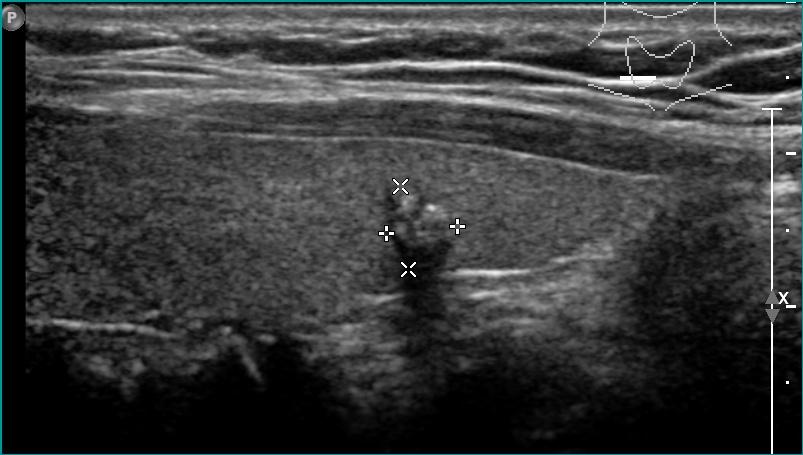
Ultrasound of the thyroid gland.
Image 1: B-mode, calipers placed.
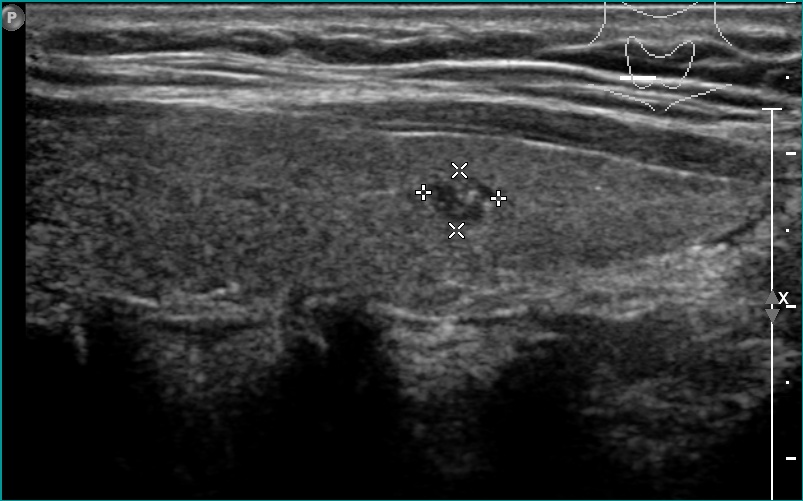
Image 2: B-mode, calipers placed.
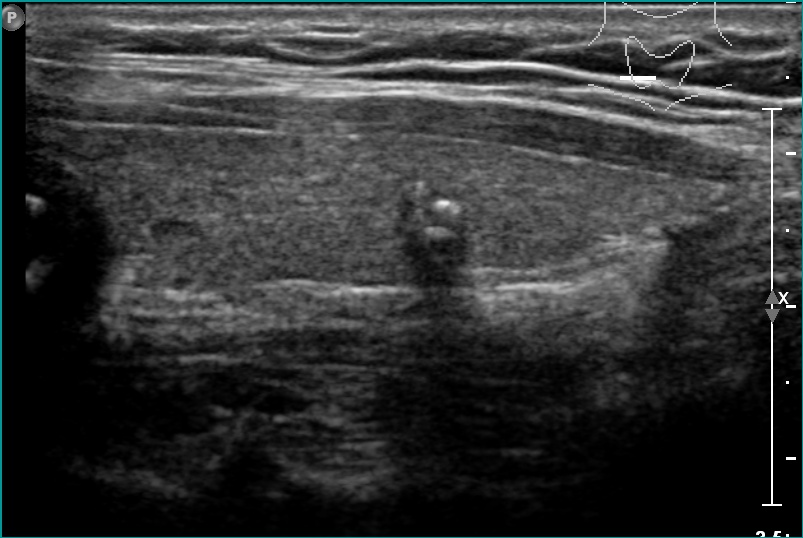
Image 3: B-mode.
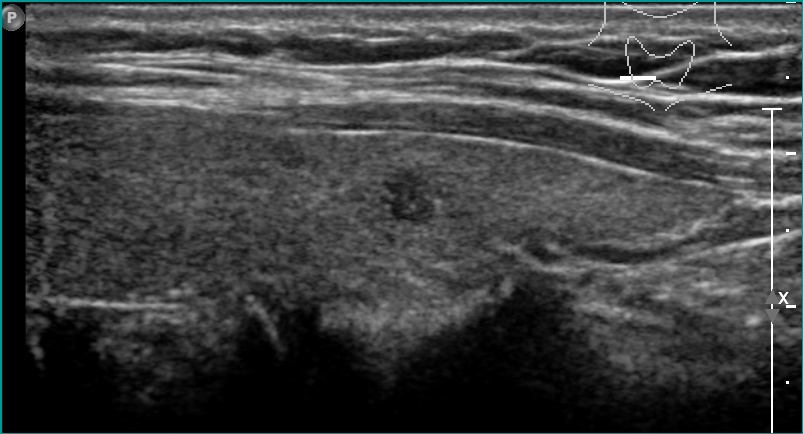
Image 4: B-mode.
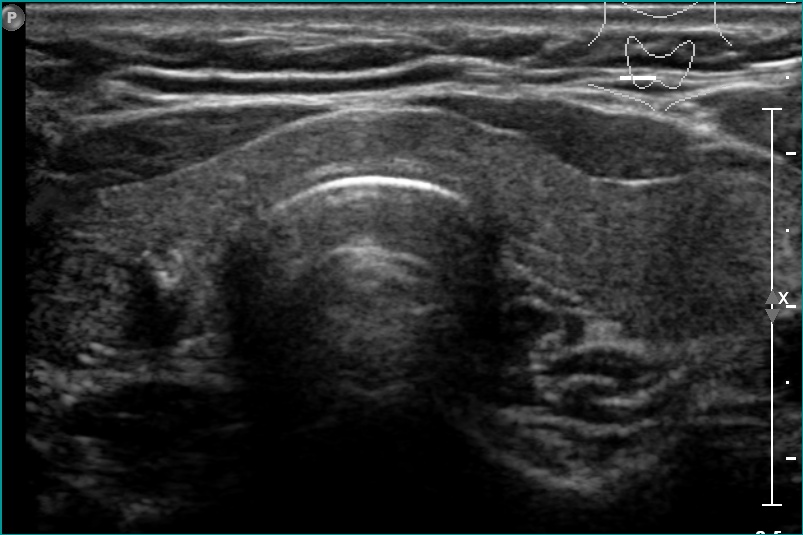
Image 5: B-mode, transverse.
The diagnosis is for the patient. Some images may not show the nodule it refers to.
Postoperative pathology: malignant.